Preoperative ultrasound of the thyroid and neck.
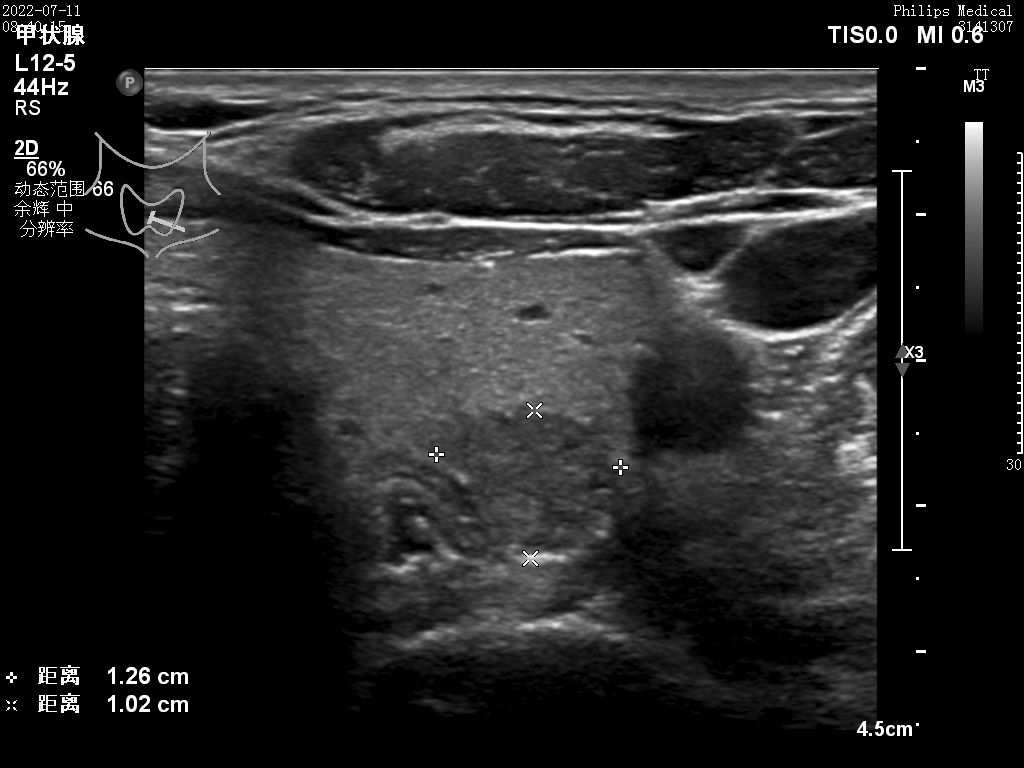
Image 1: B-mode, transverse, calipers placed.
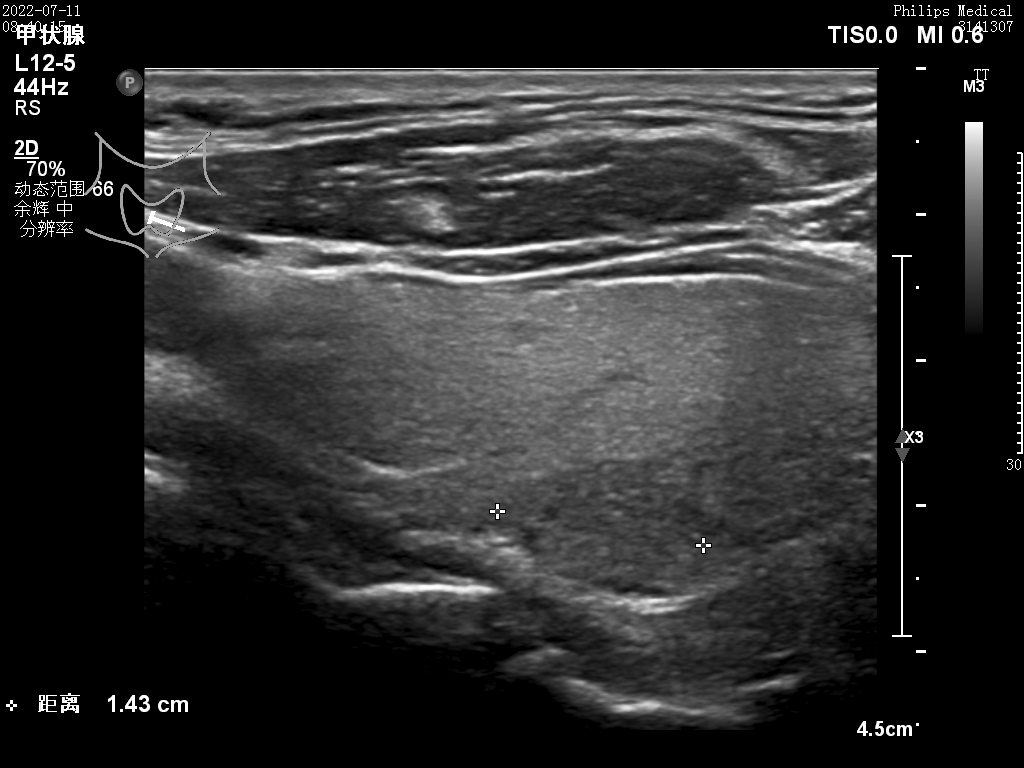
Image 2: B-mode, longitudinal, calipers placed.
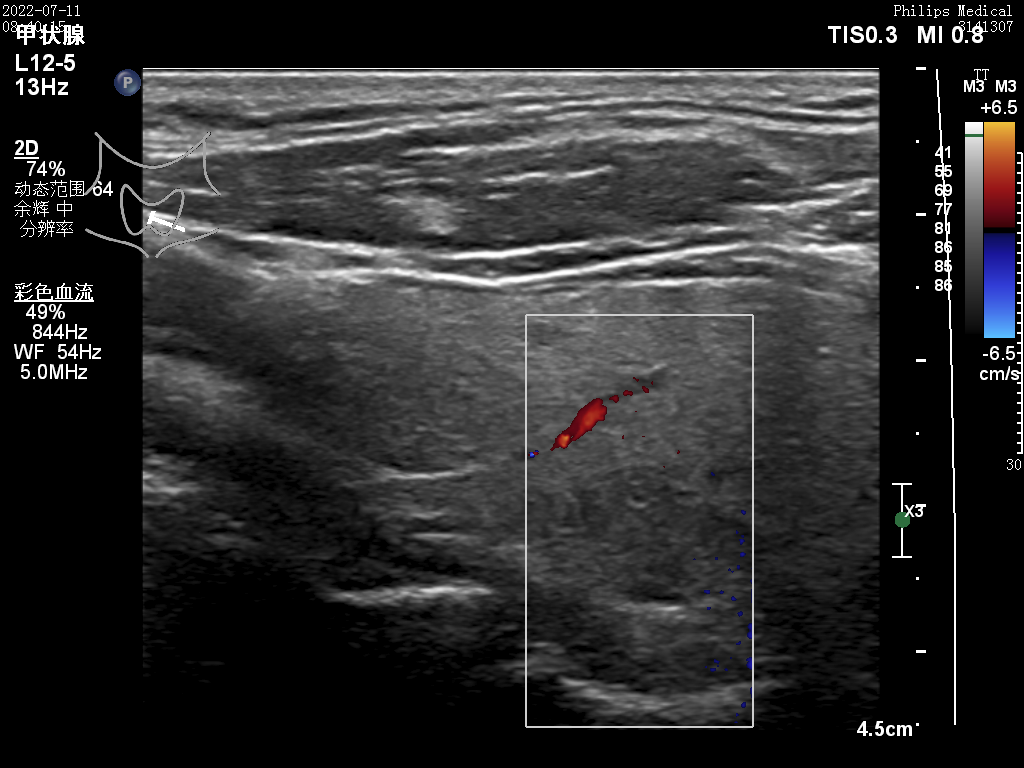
Image 3: Colour Doppler.
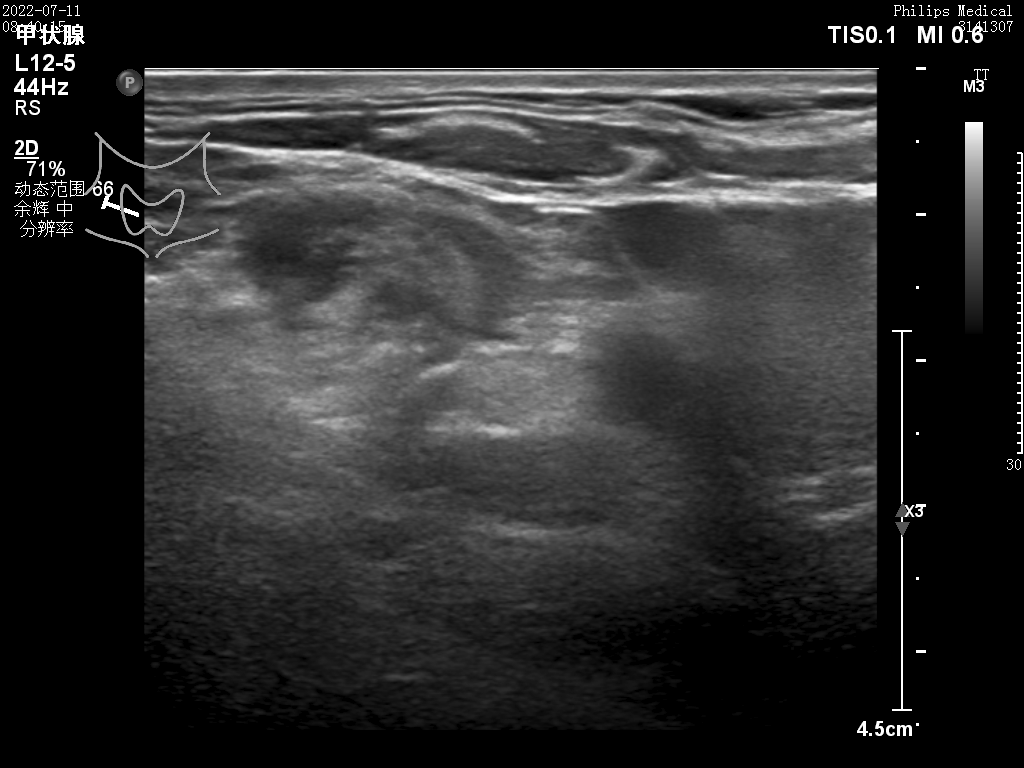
Image 4: B-mode.
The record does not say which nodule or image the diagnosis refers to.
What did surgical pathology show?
Final histological diagnosis after thyroidectomy: malignant.